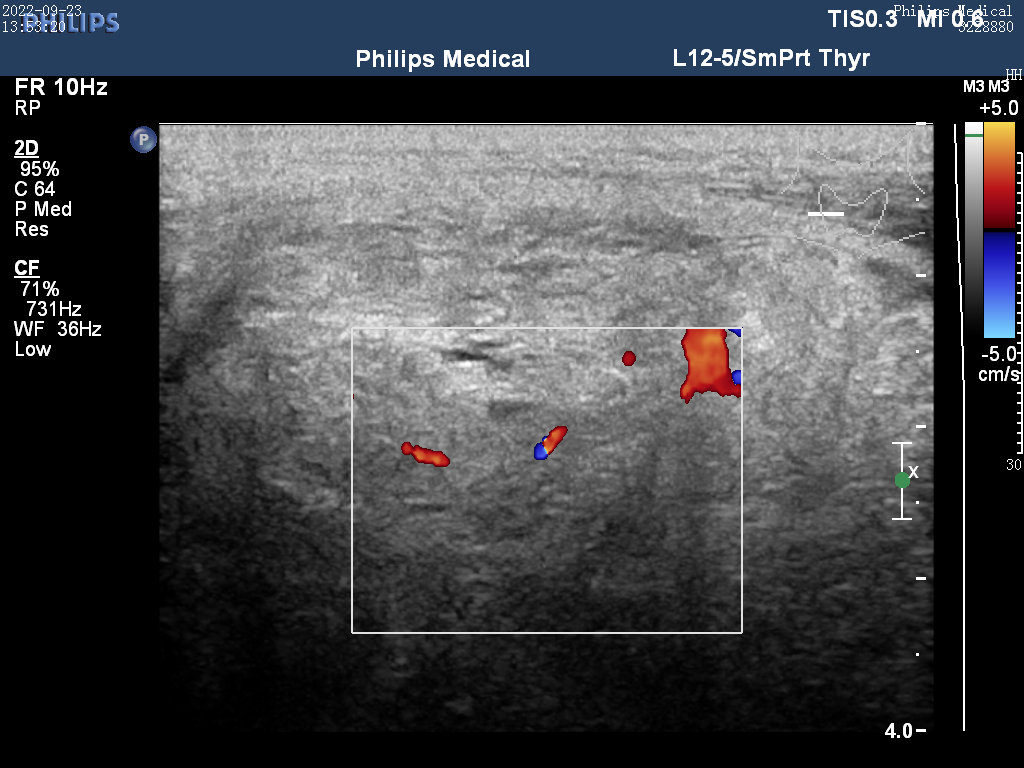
Thyroid ultrasound examination.
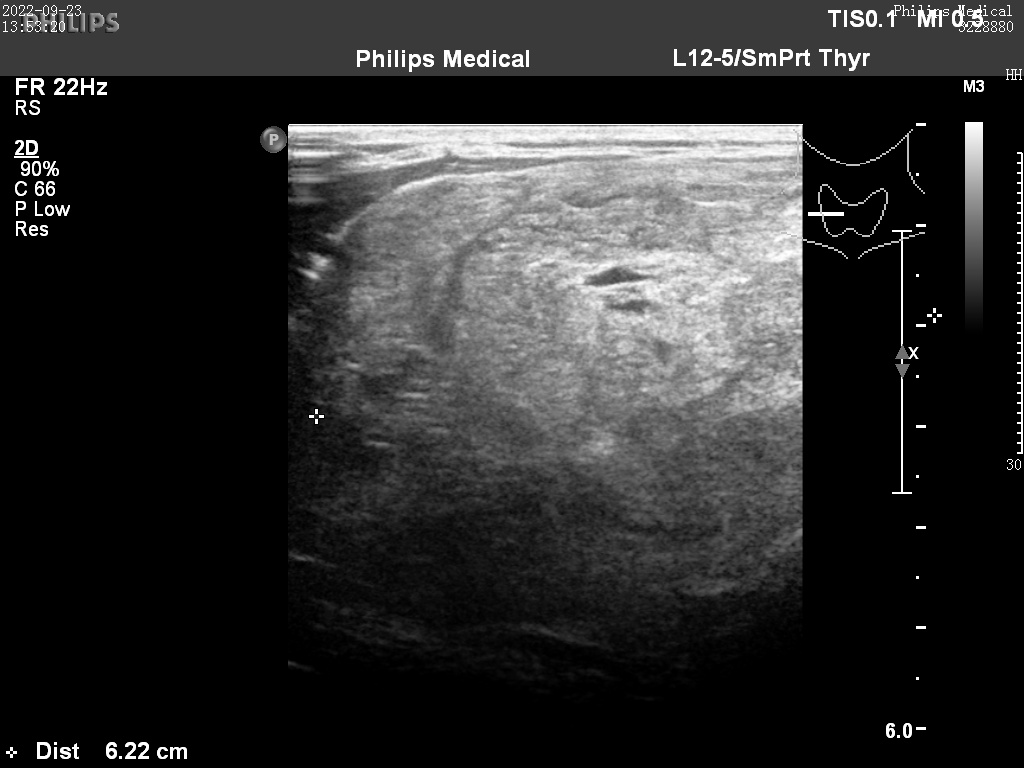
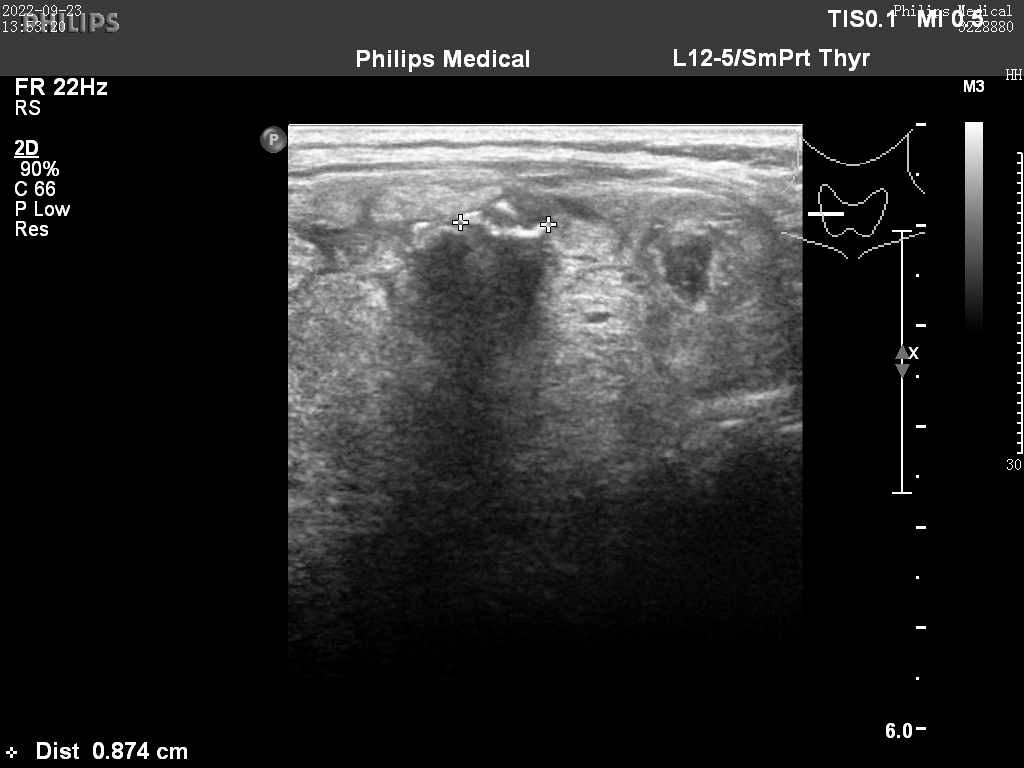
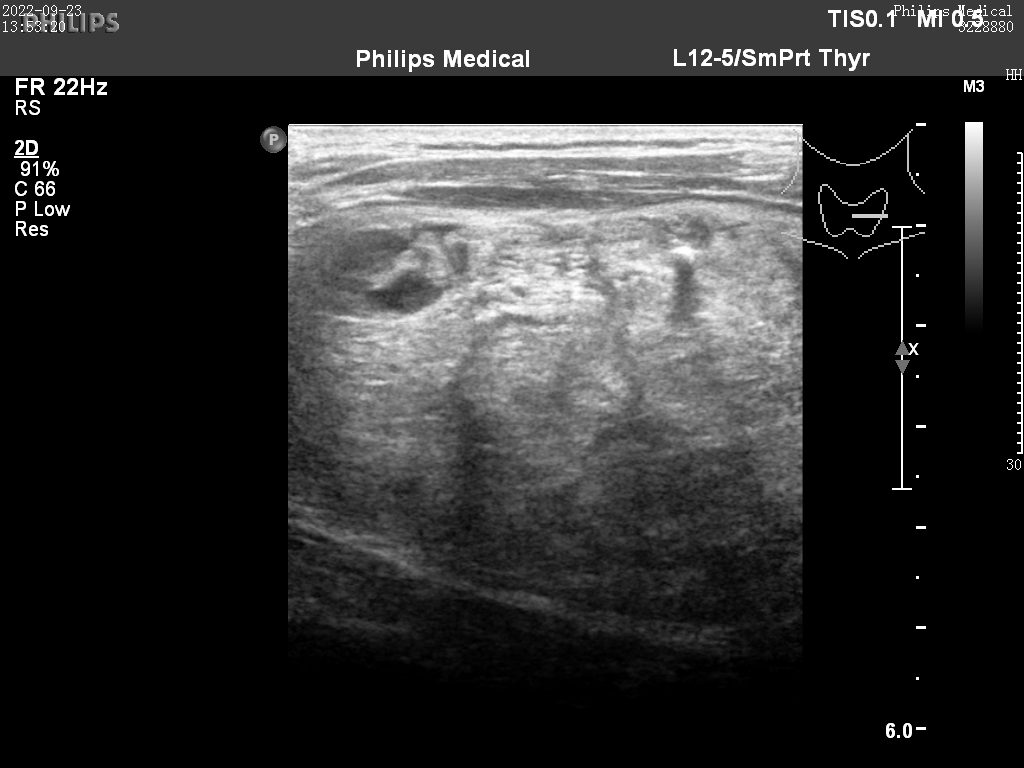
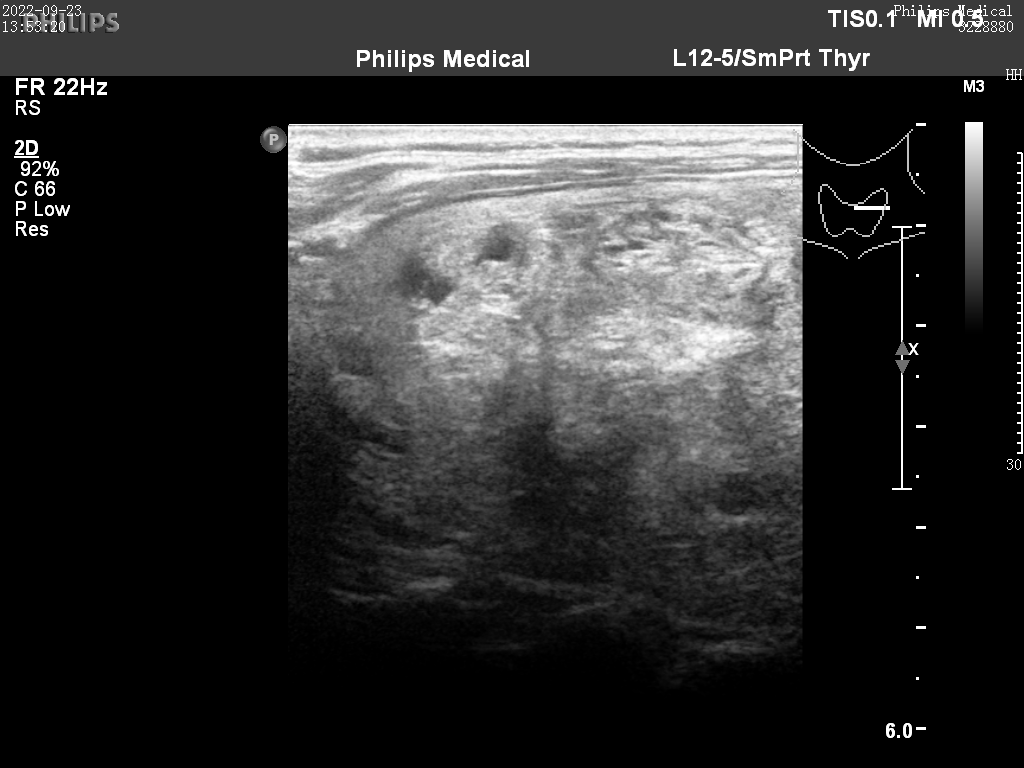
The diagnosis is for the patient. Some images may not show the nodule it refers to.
{"images": [{"image": 1, "mode": "colour Doppler", "plane": null, "calipers": false}, {"image": 2, "mode": "B-mode", "plane": "transverse", "calipers": true}, {"image": 3, "mode": "B-mode", "plane": "transverse", "calipers": true}, {"image": 4, "mode": "B-mode", "plane": "transverse", "calipers": false}, {"image": 5, "mode": "B-mode", "plane": "transverse", "calipers": false}], "surgical_pathology": "benign"}